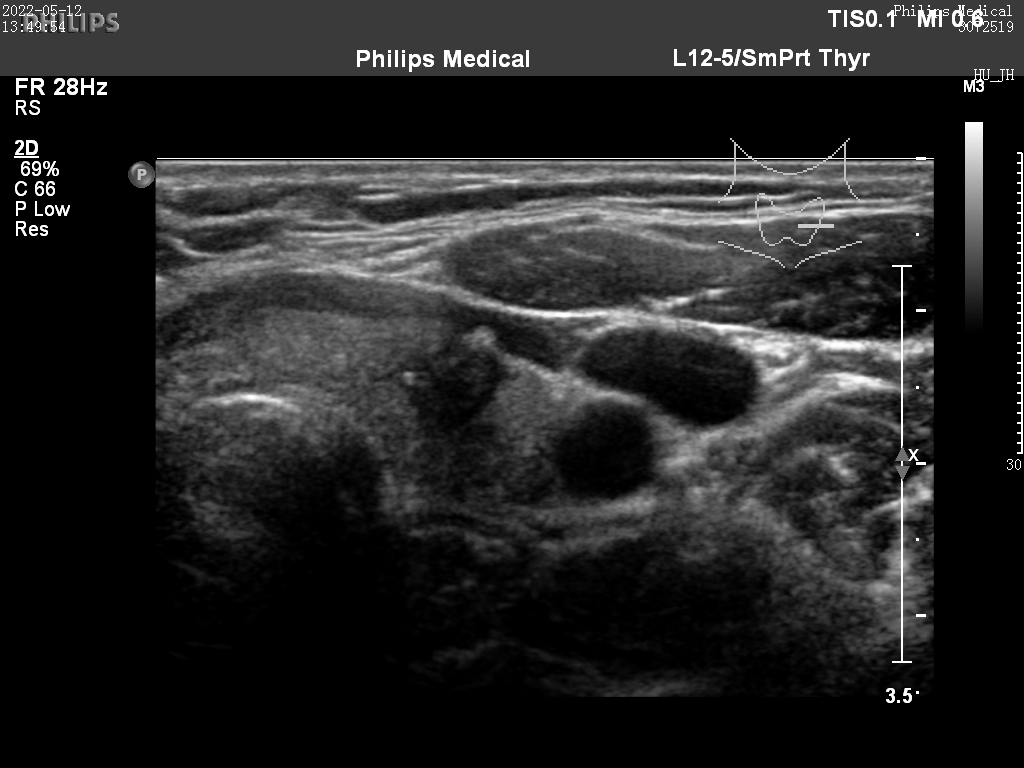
Ultrasound of the thyroid and neck.
Image 1: B-mode, transverse.
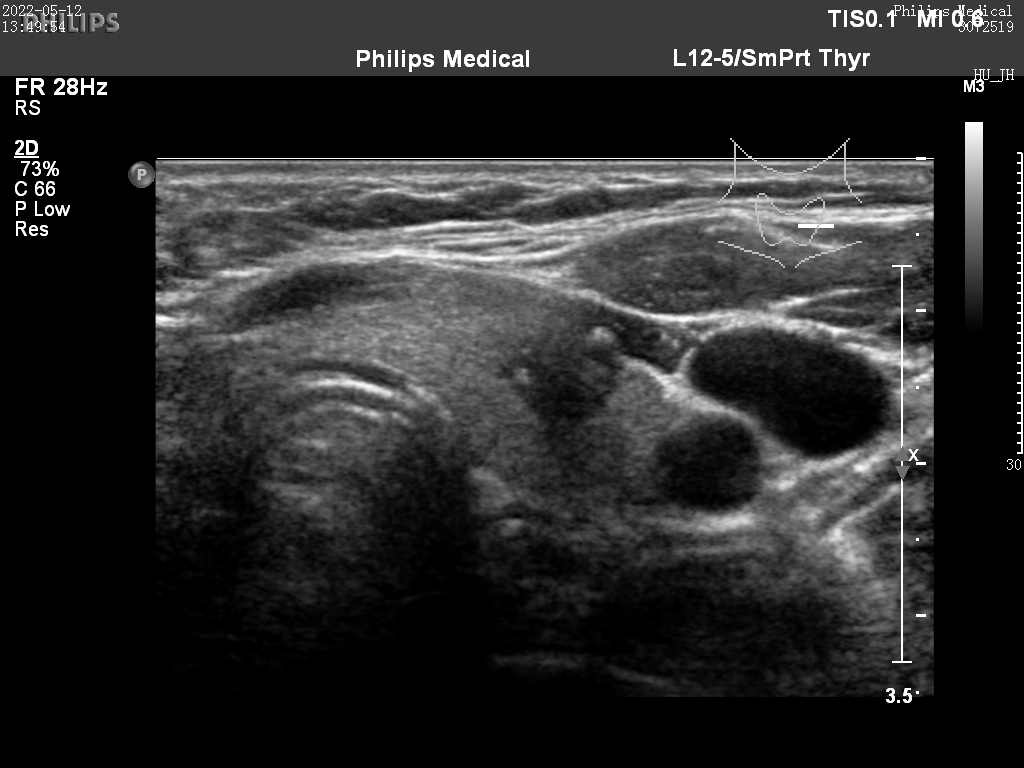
Image 2: B-mode, transverse.
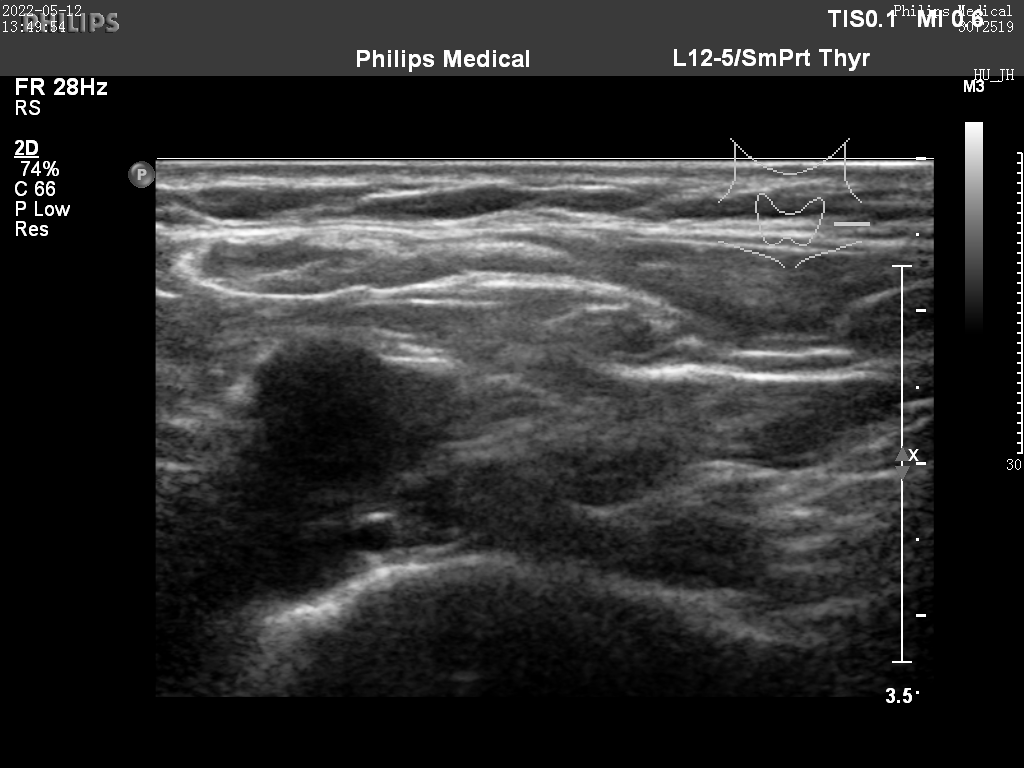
Image 3: B-mode.
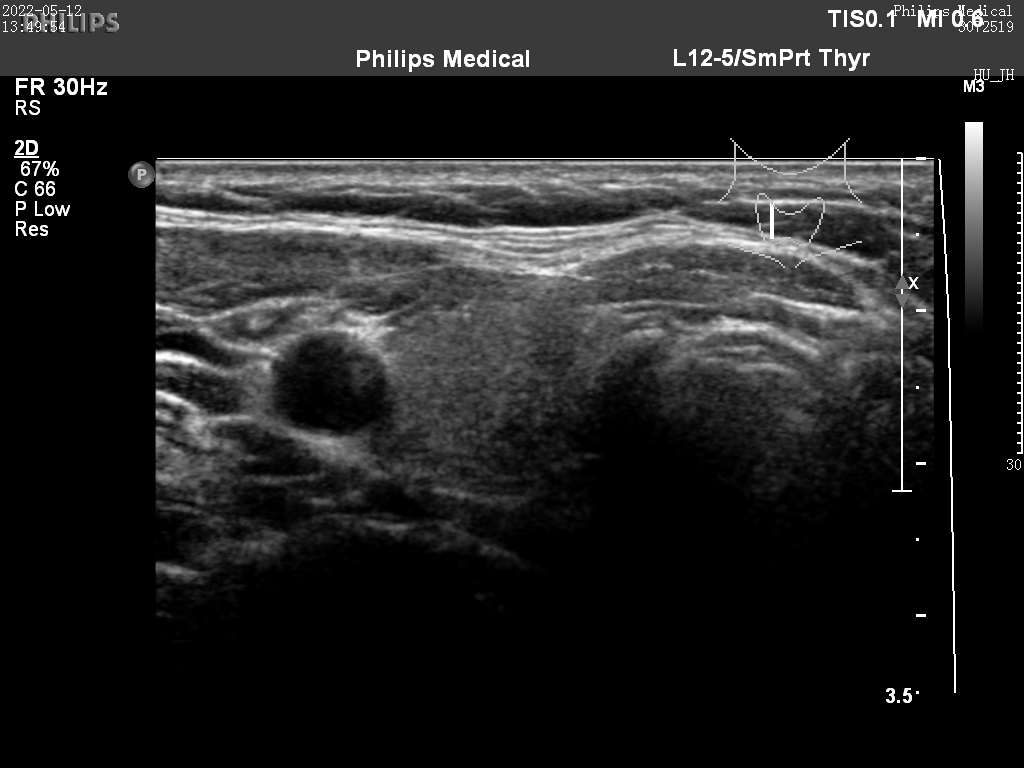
Image 4: B-mode.
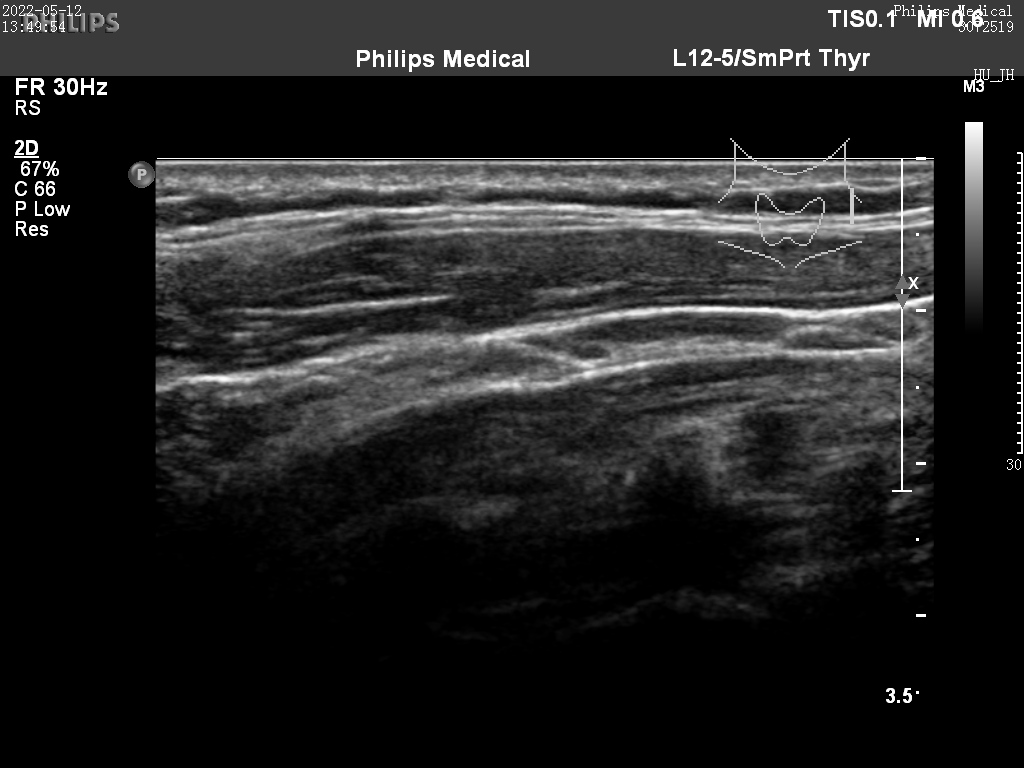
Image 5: B-mode.
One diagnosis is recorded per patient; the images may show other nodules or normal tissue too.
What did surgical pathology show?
Pathology after thyroid surgery: malignant.